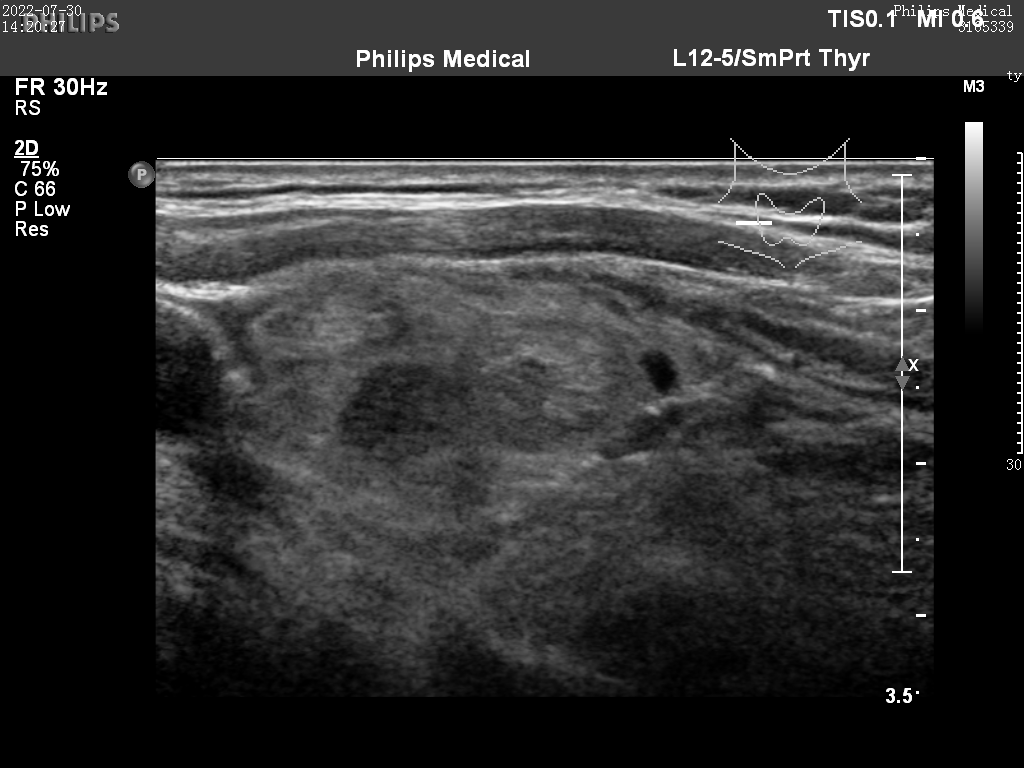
Neck ultrasound for thyroid disease.
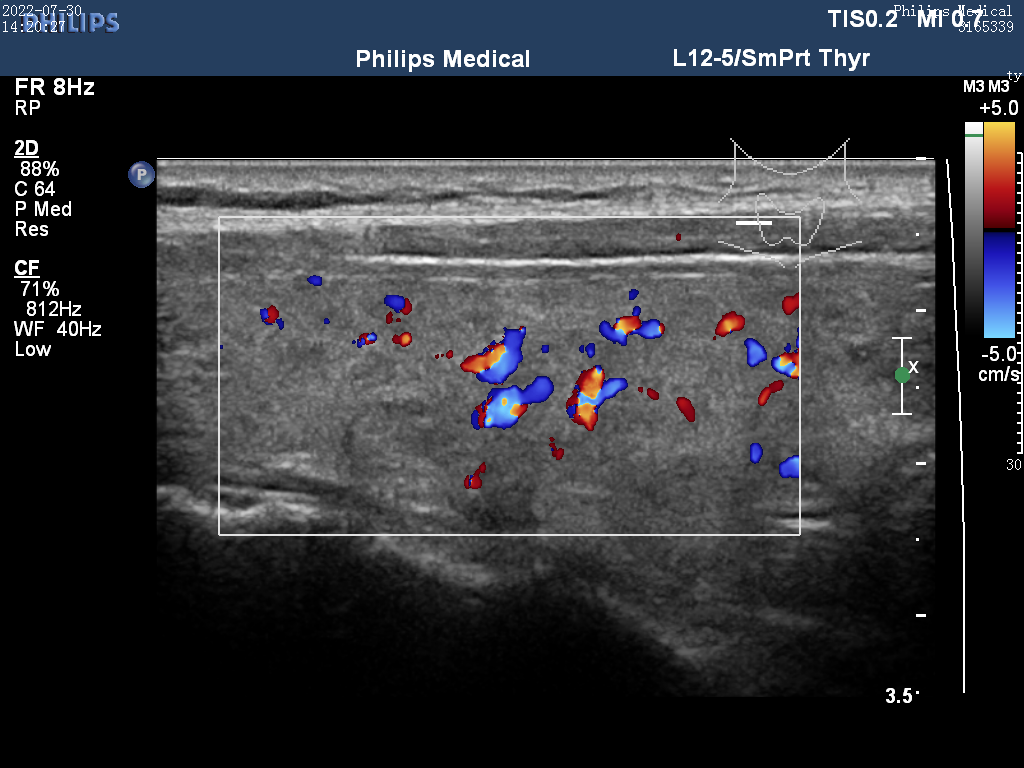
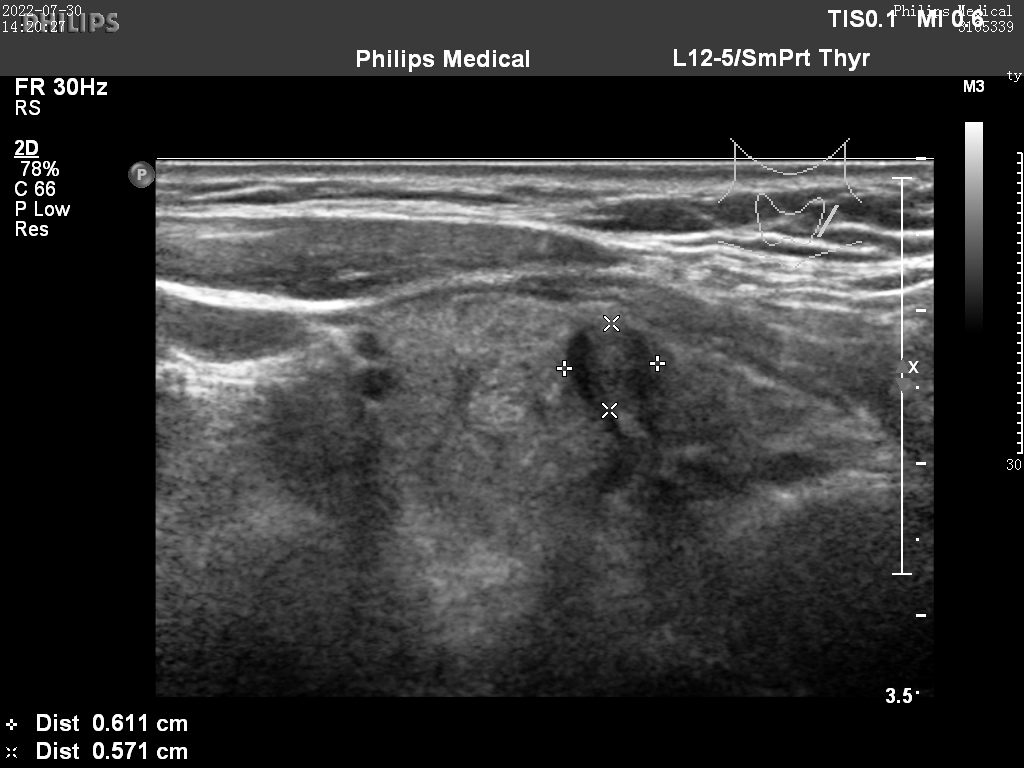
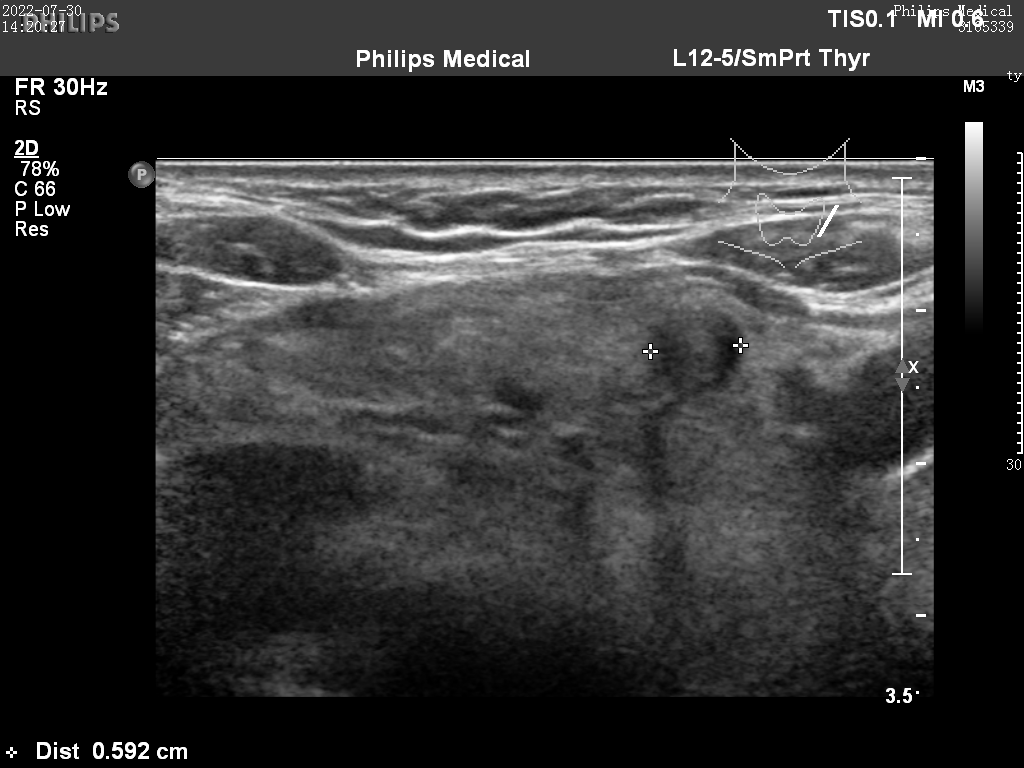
Grey-scale: images 1, 3 and 4. Colour Doppler: image 2. Transverse: image 1. Calipers on images 3 and 4.
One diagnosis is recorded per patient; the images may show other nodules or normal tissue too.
Final histological diagnosis after thyroidectomy: benign.